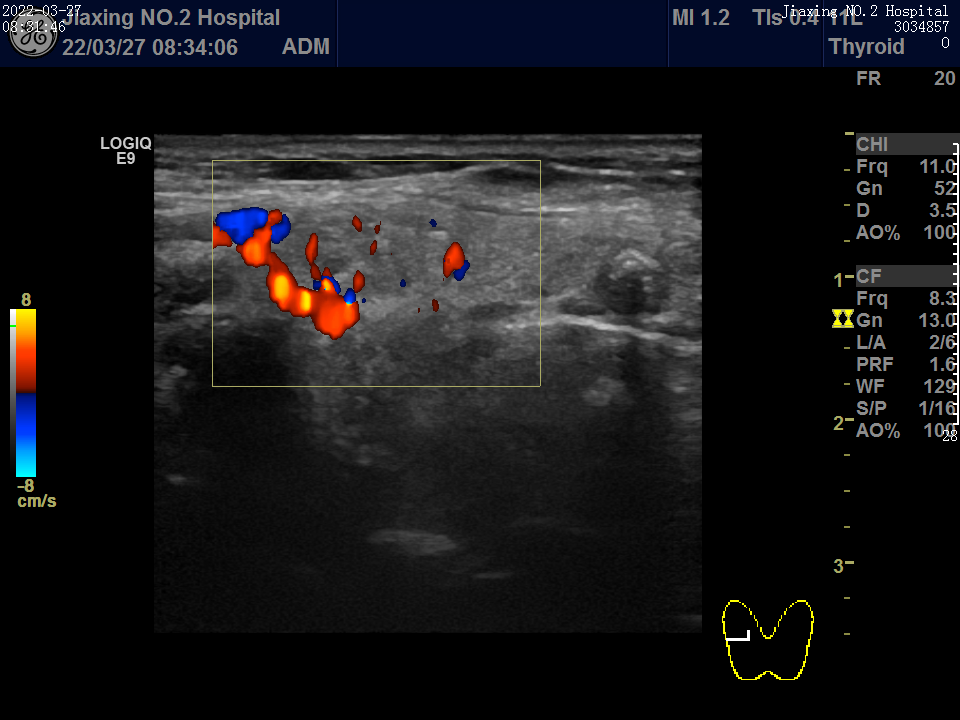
Ultrasound of the thyroid and neck.
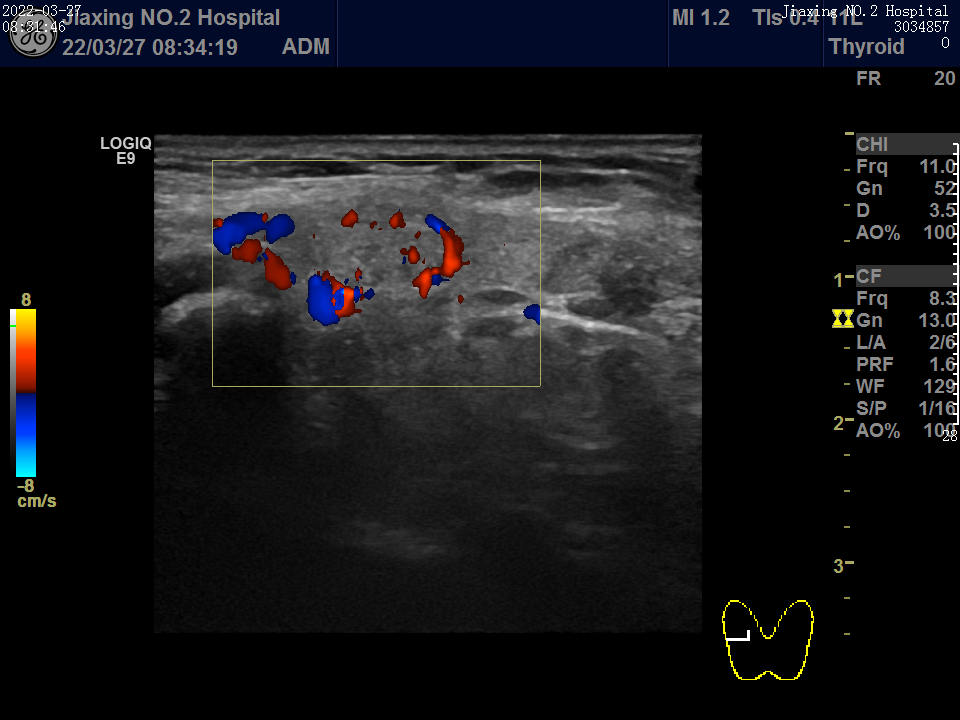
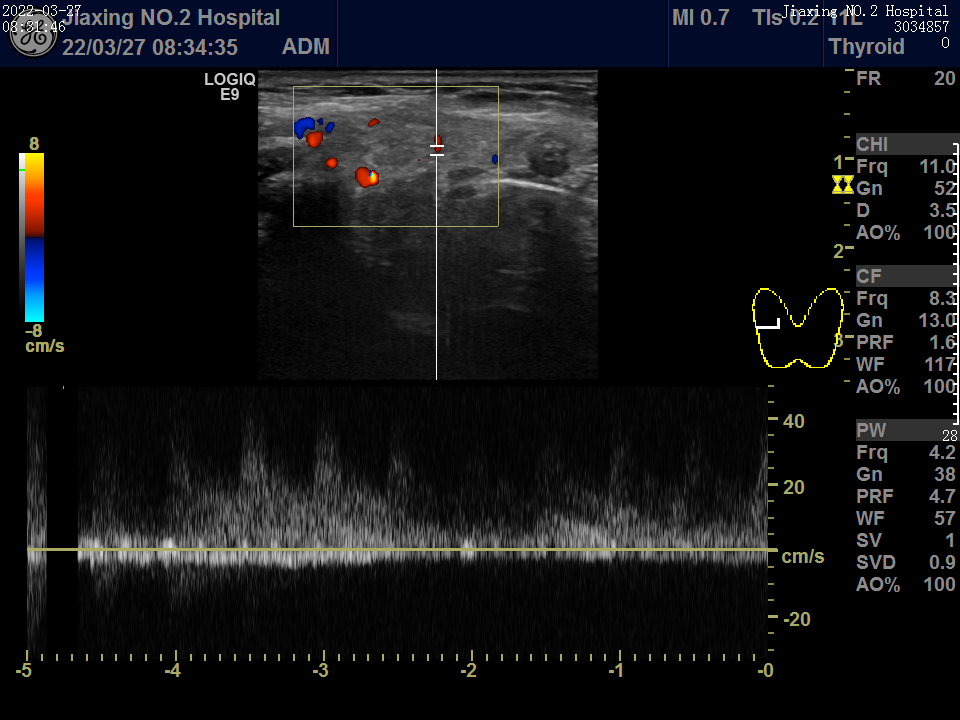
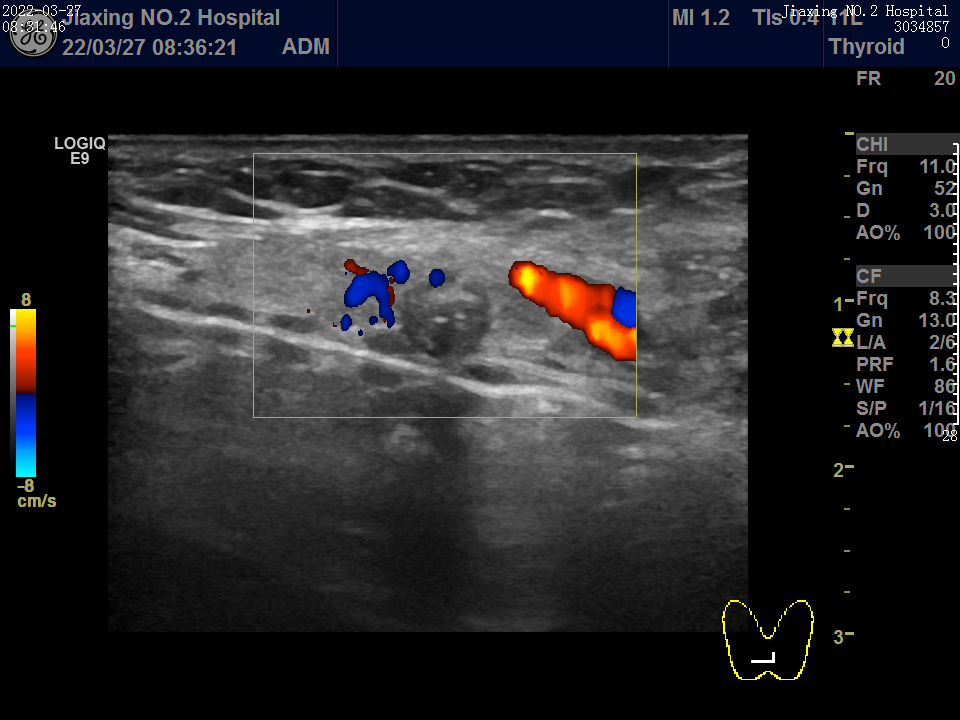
Colour Doppler: all images. No calipers are shown.
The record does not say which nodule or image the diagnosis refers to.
Postoperative pathology: benign.